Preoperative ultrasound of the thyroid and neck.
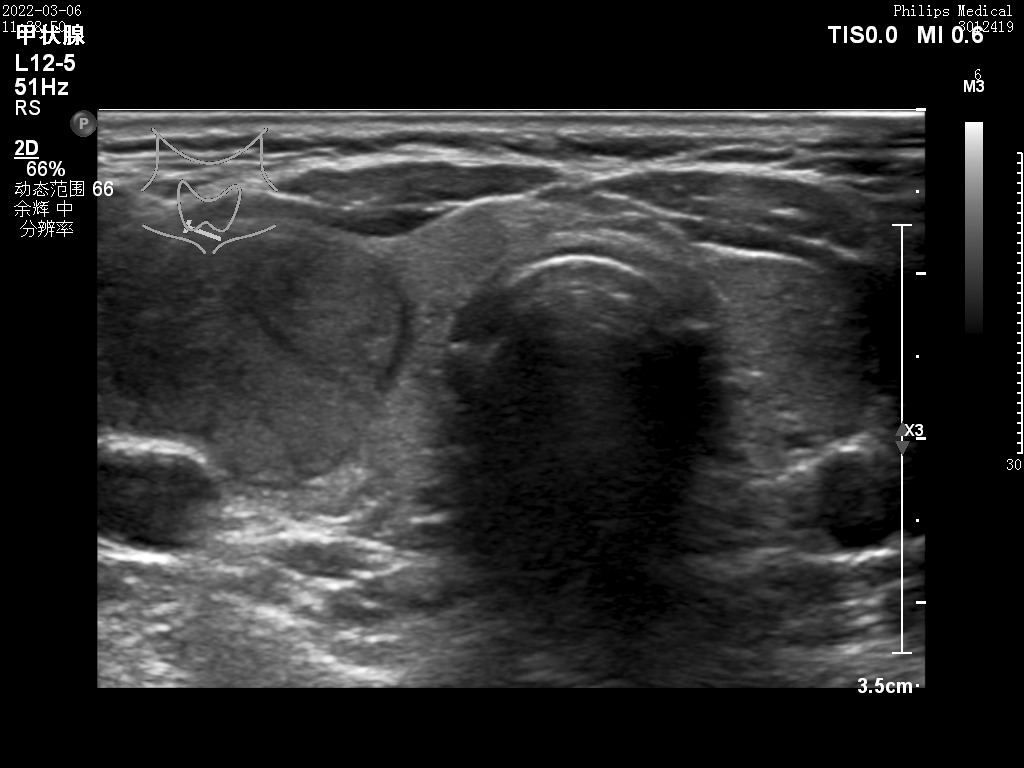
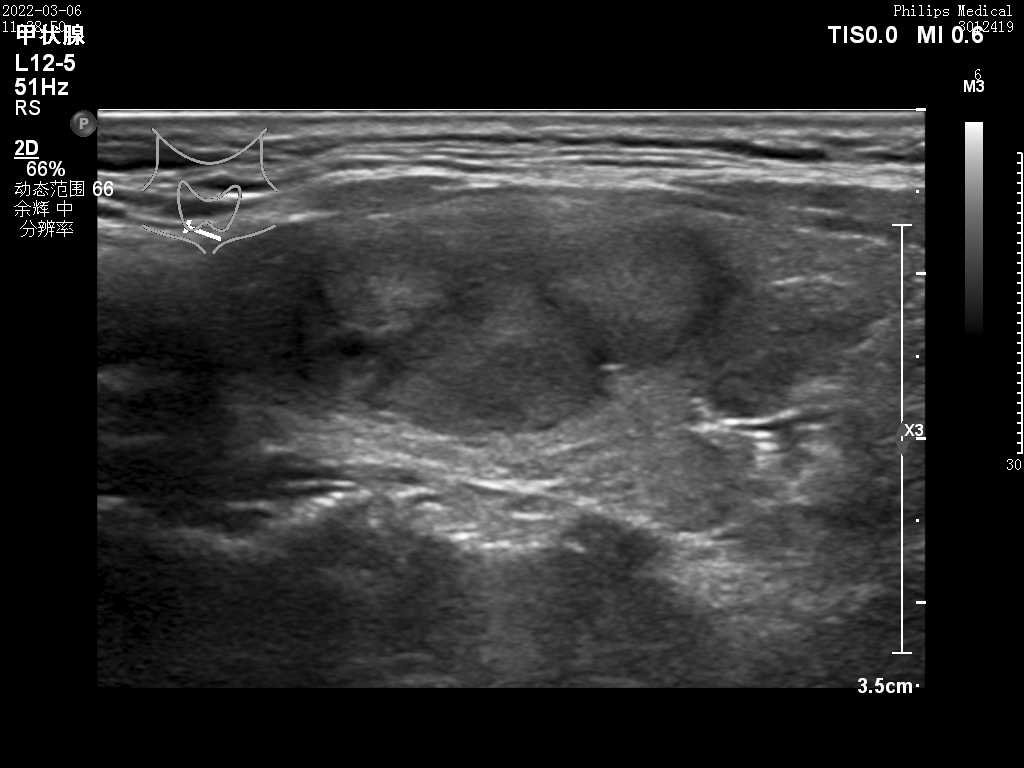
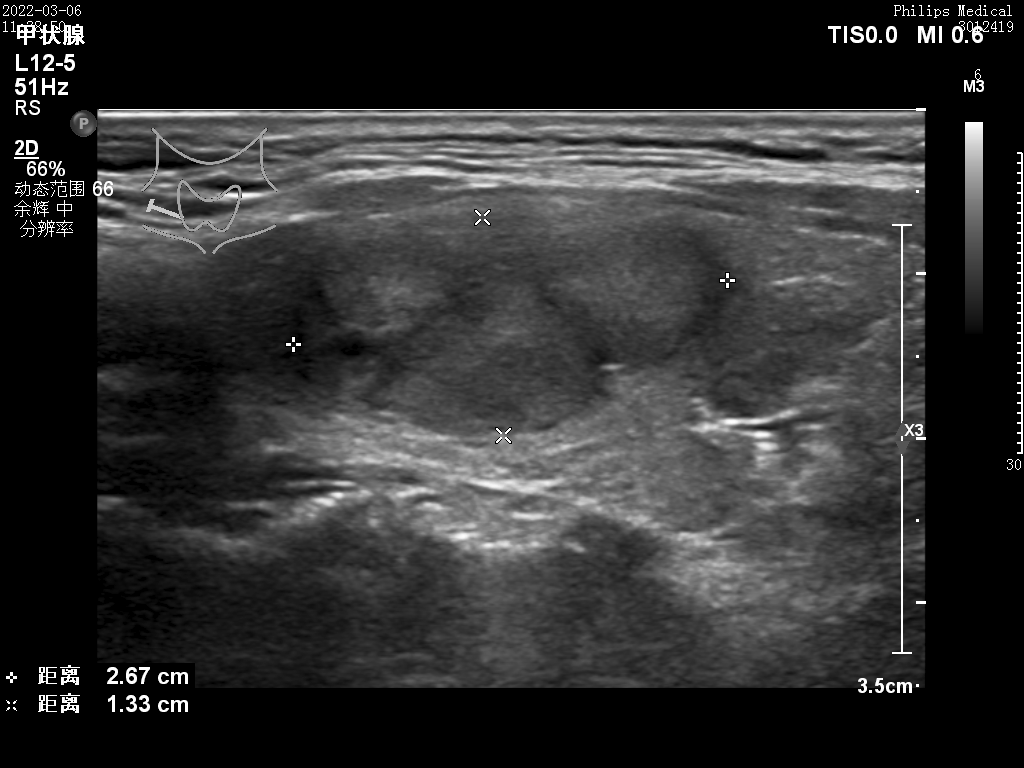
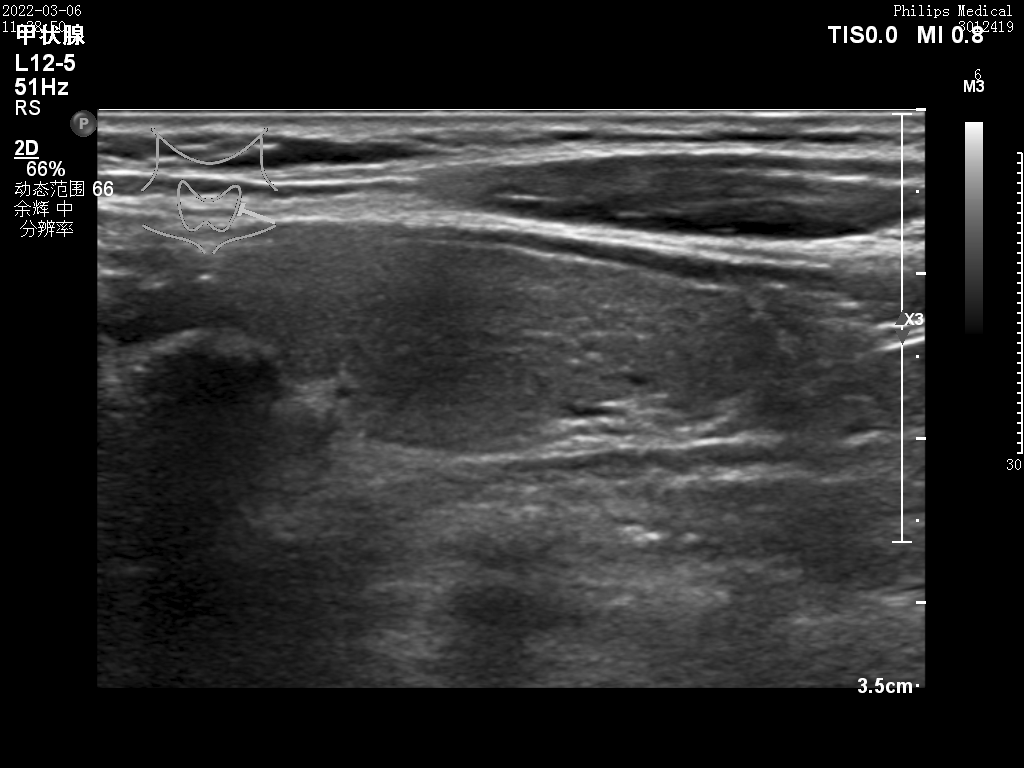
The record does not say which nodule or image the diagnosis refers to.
{"images": [{"image": 1, "mode": "B-mode", "plane": "transverse", "calipers": false}, {"image": 2, "mode": "B-mode", "plane": null, "calipers": false}, {"image": 3, "mode": "B-mode", "plane": null, "calipers": true}, {"image": 4, "mode": "B-mode", "plane": null, "calipers": false}], "surgical_pathology": "benign"}